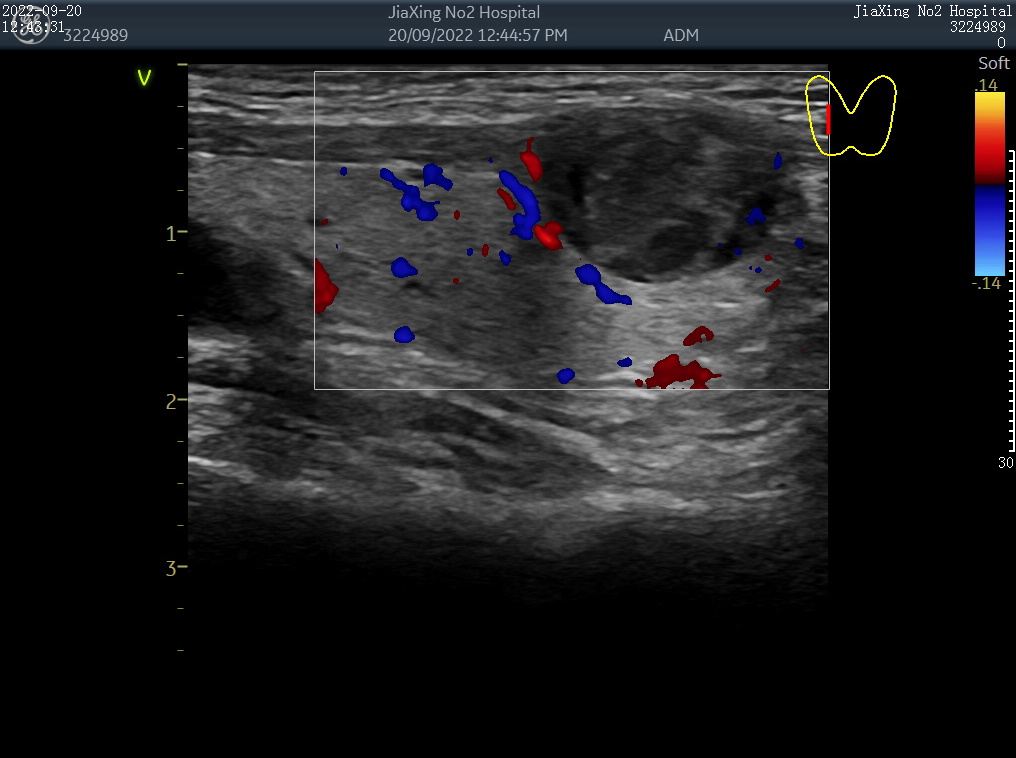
Thyroid ultrasound examination.
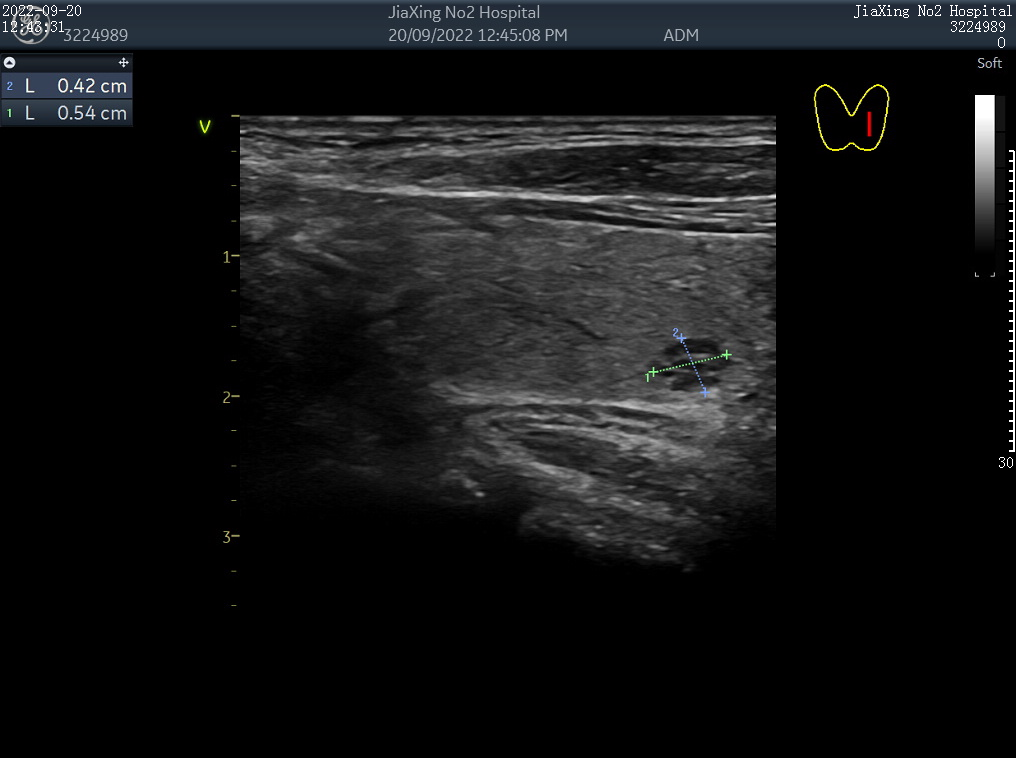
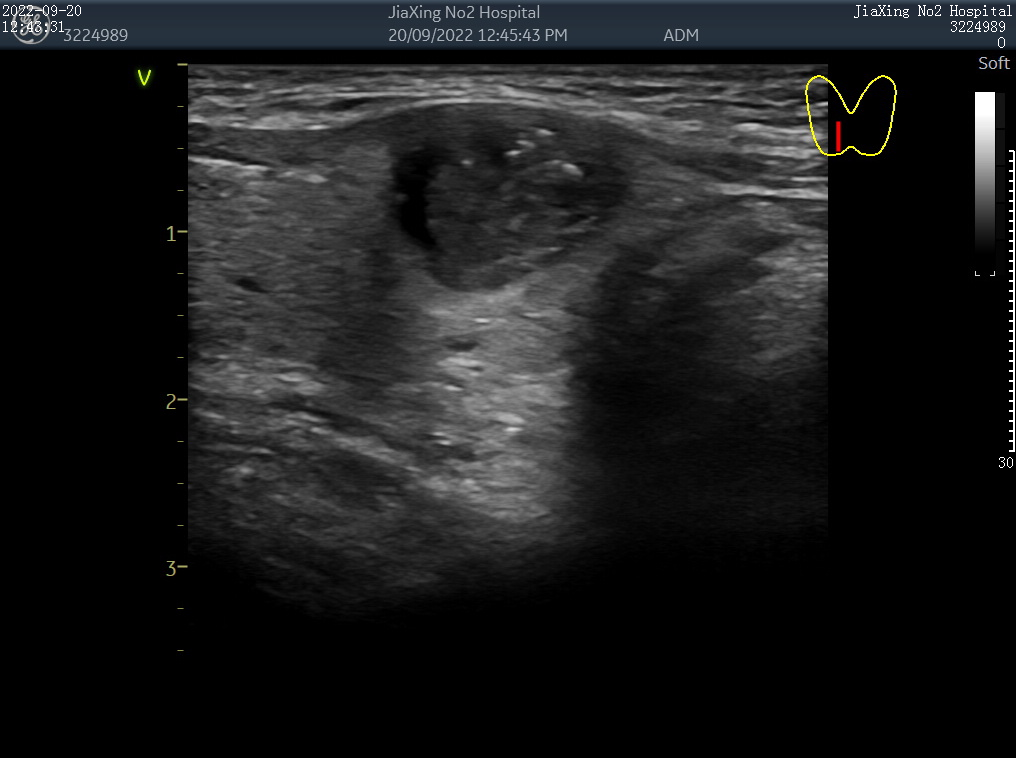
Grey-scale: images 2 and 3. Colour Doppler: image 1. Longitudinal: all images. Calipers on image 2.
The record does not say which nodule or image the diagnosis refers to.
Final histological diagnosis after thyroidectomy: benign.